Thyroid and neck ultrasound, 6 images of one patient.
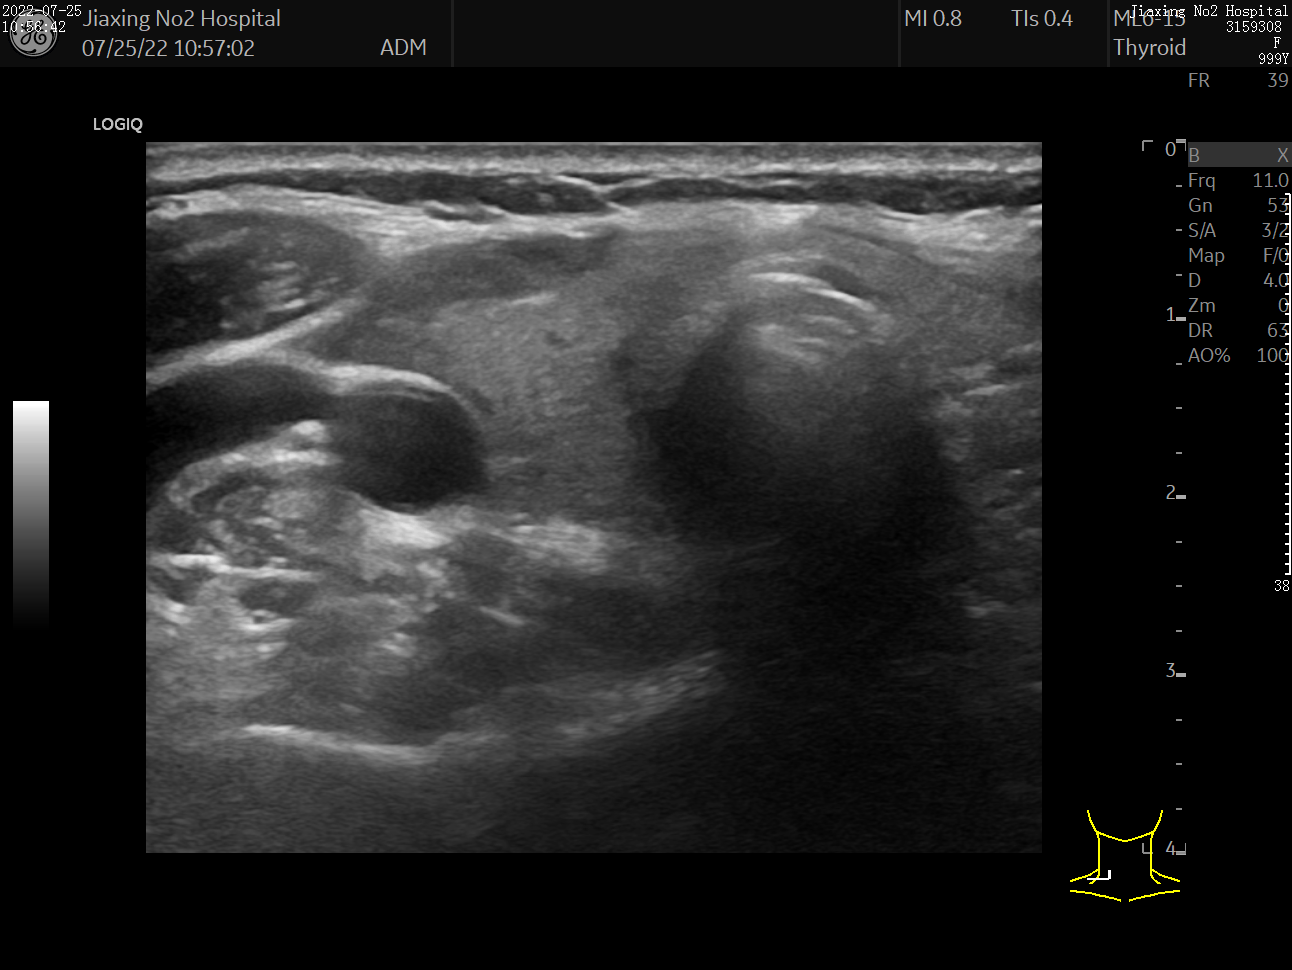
Image 1: B-mode, transverse.
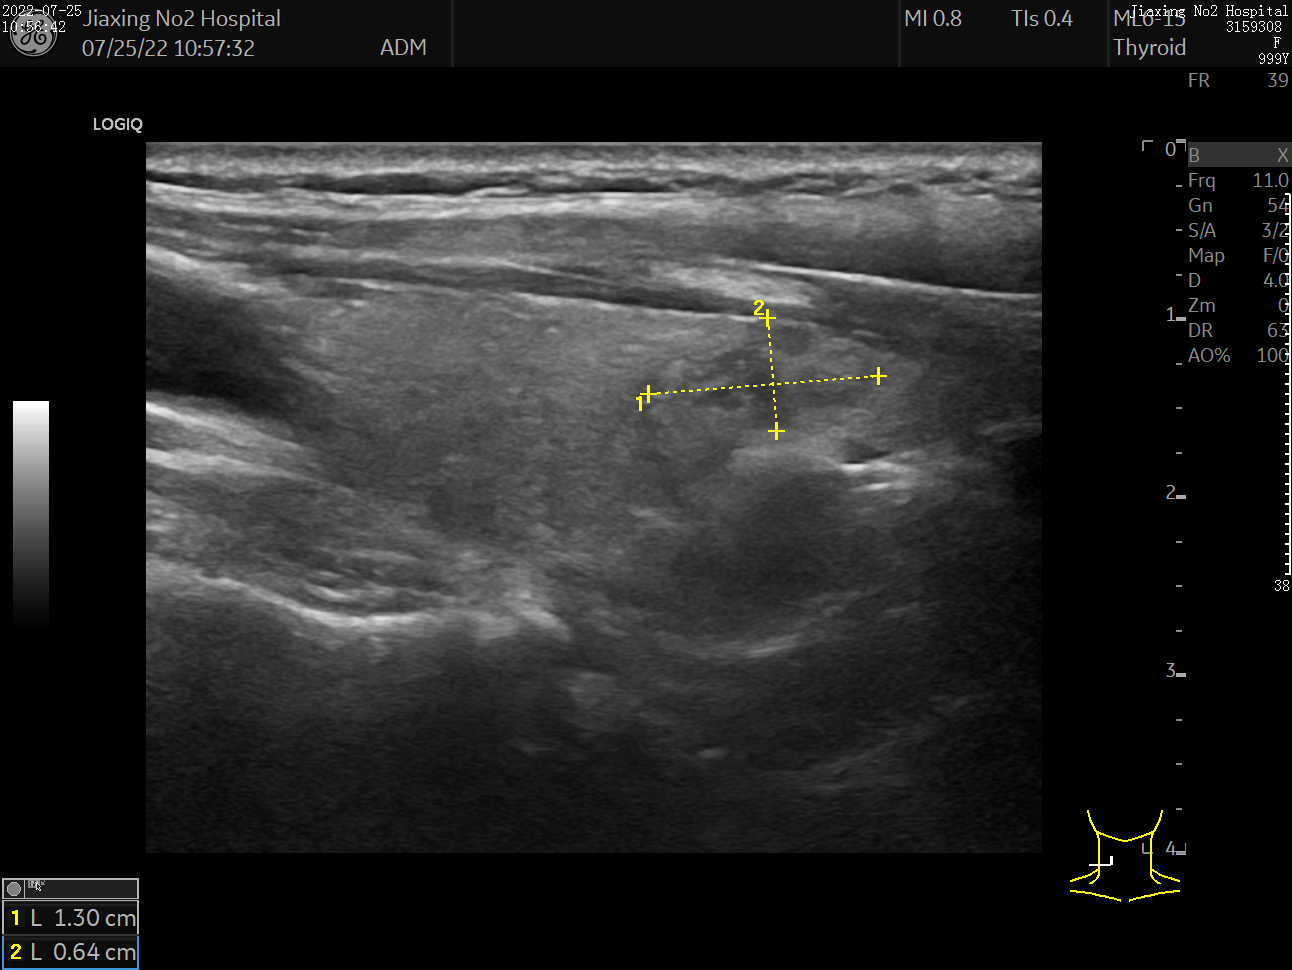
Image 2: B-mode, longitudinal, with calipers.
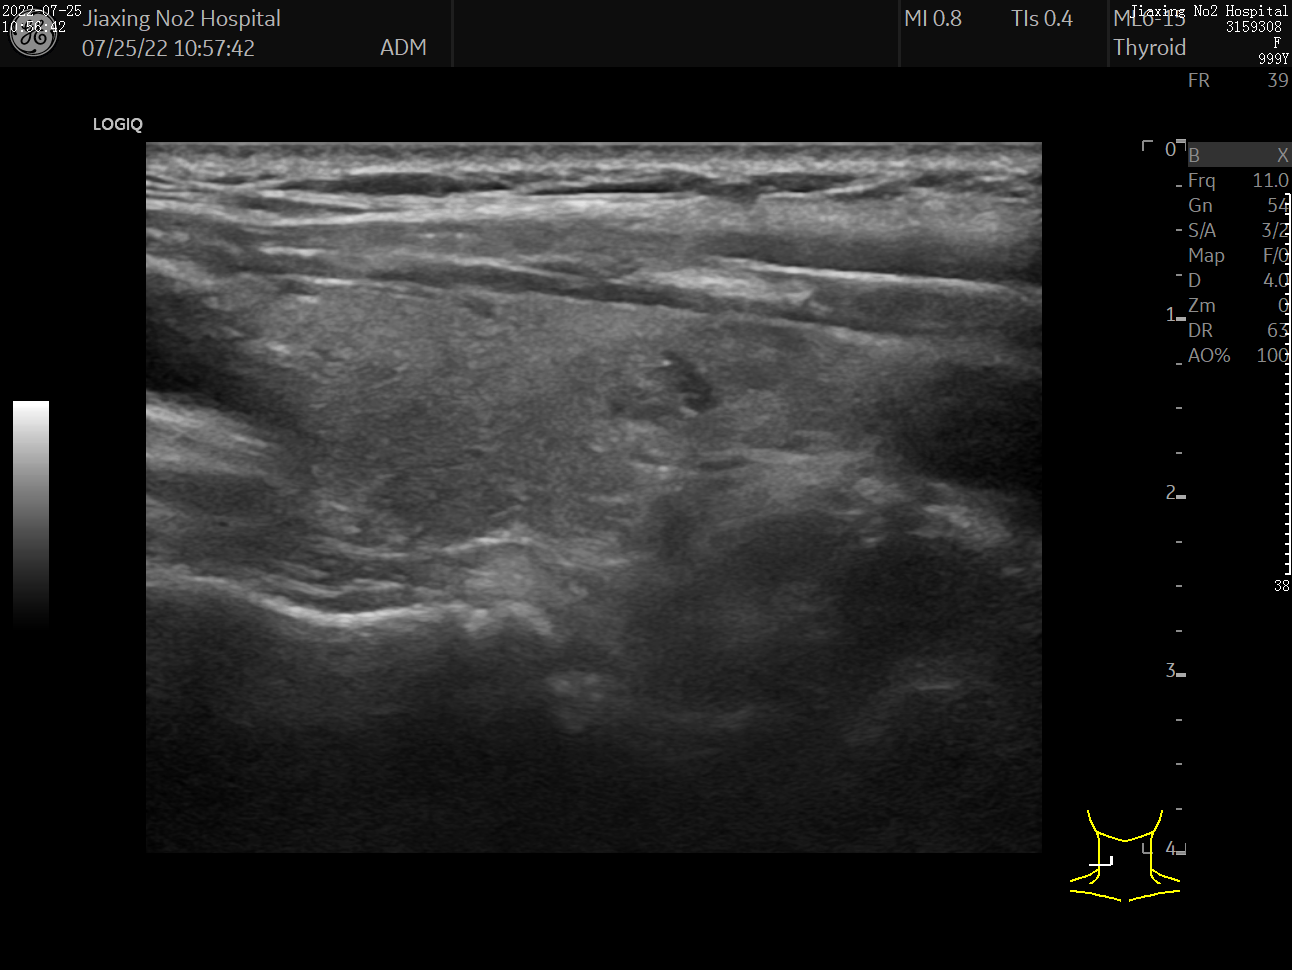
Image 3: B-mode, longitudinal.
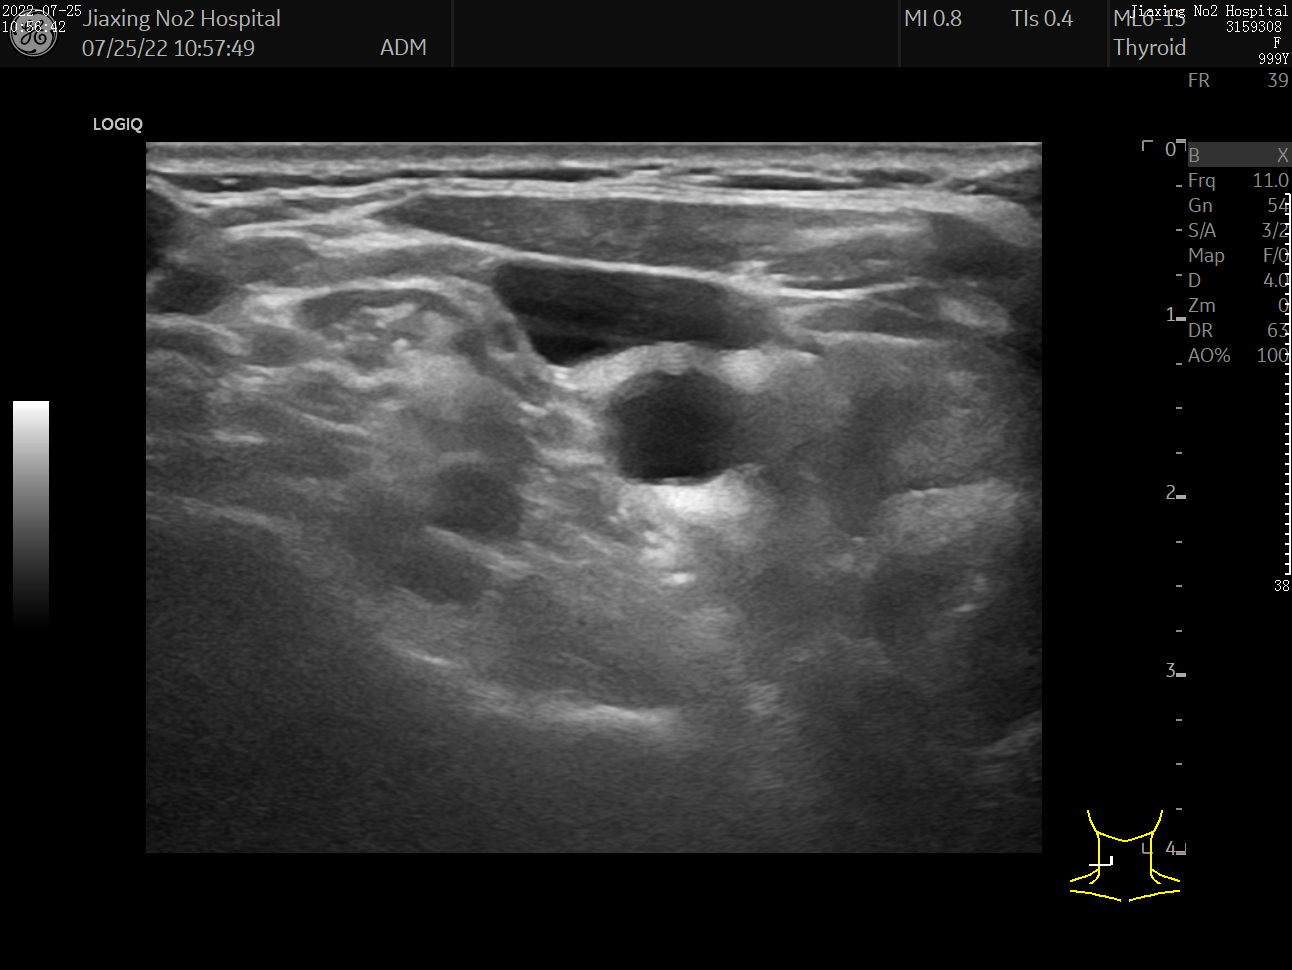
Image 4: B-mode.
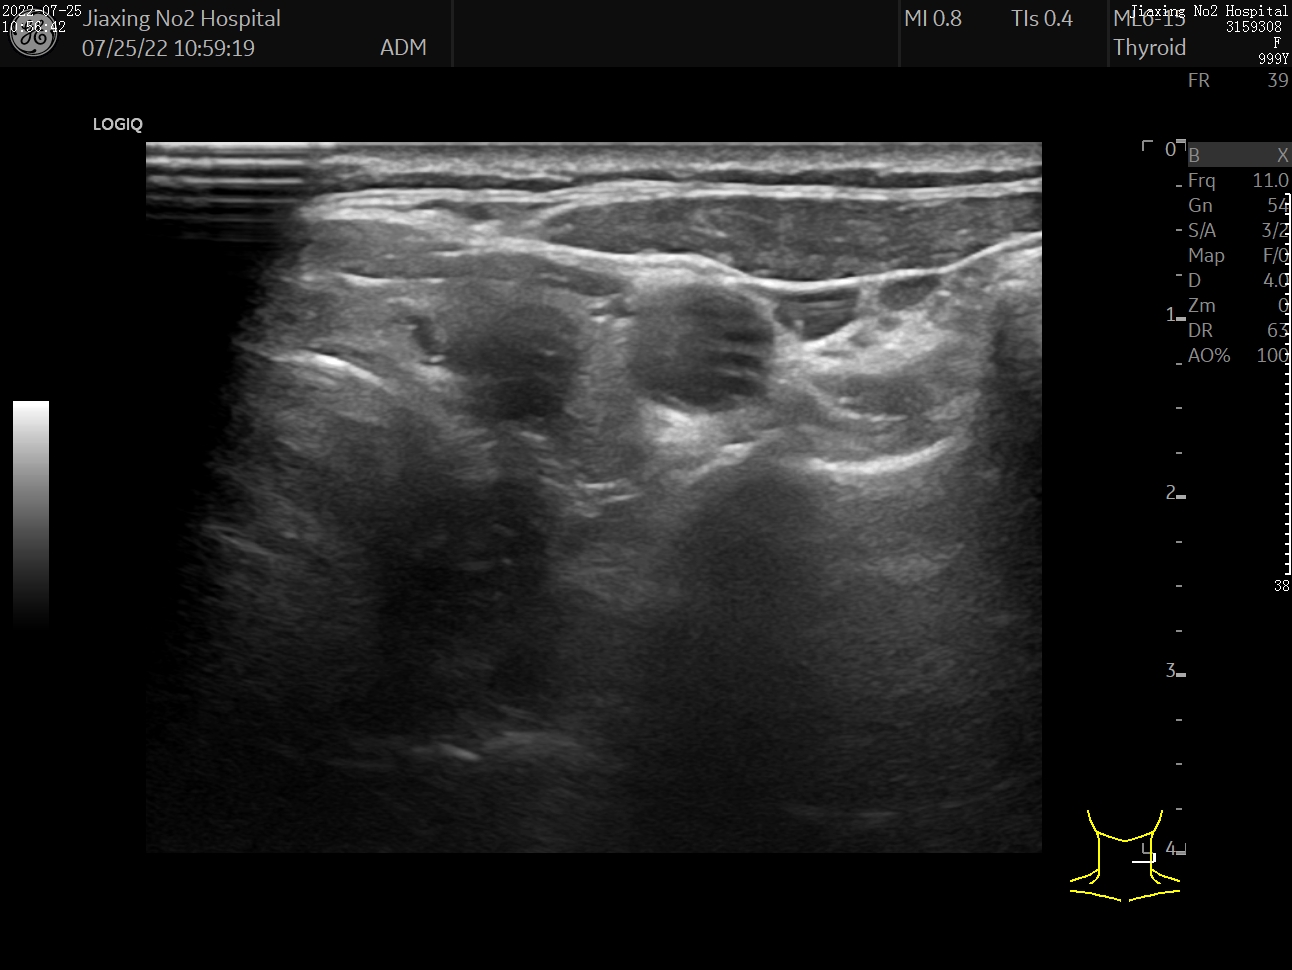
Image 5: B-mode.
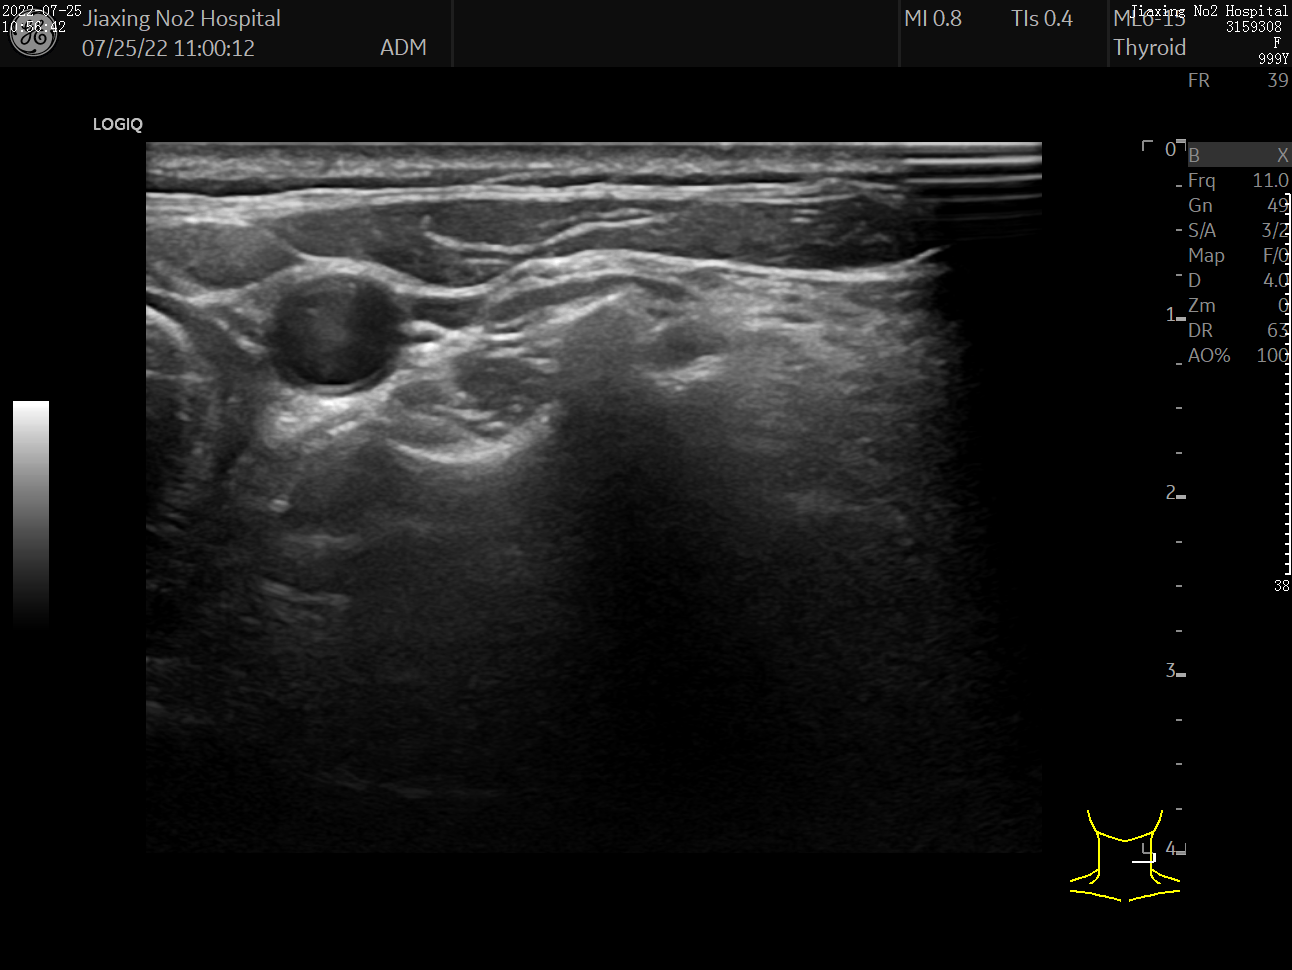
Image 6: B-mode.
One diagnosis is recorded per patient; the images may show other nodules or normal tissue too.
Surgical histology: benign.